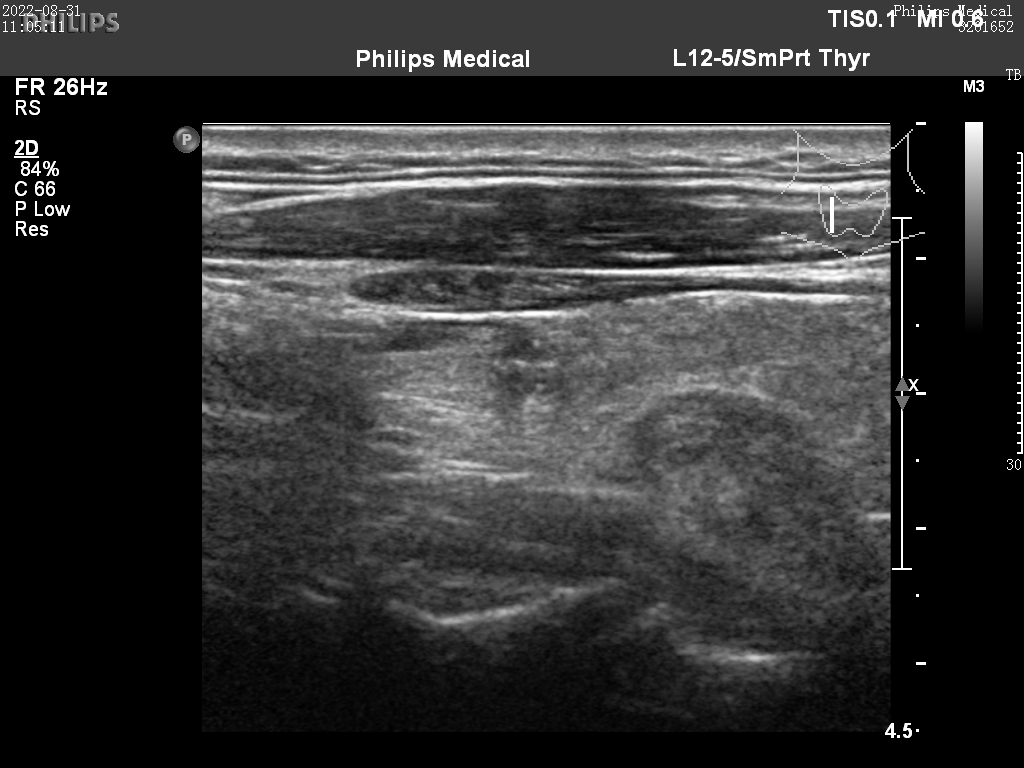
Neck ultrasound for thyroid disease.
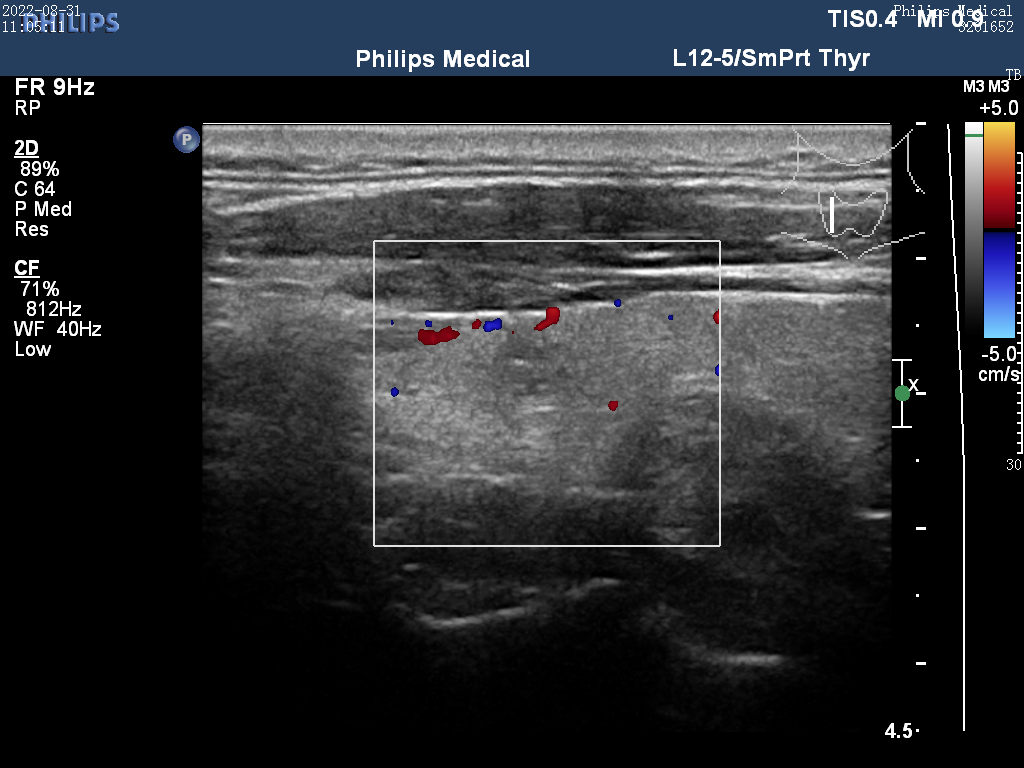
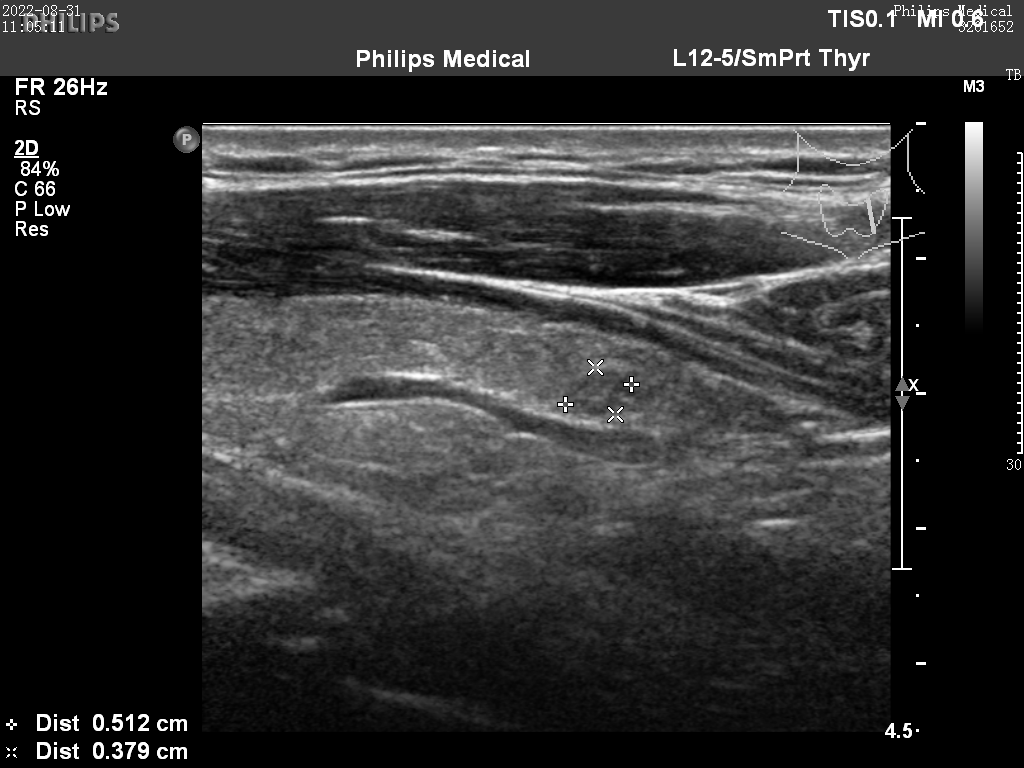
Grey-scale: images 1 and 3. Colour Doppler: image 2. Longitudinal: image 3. Calipers are placed on image 3.
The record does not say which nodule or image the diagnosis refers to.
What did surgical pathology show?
Malignant.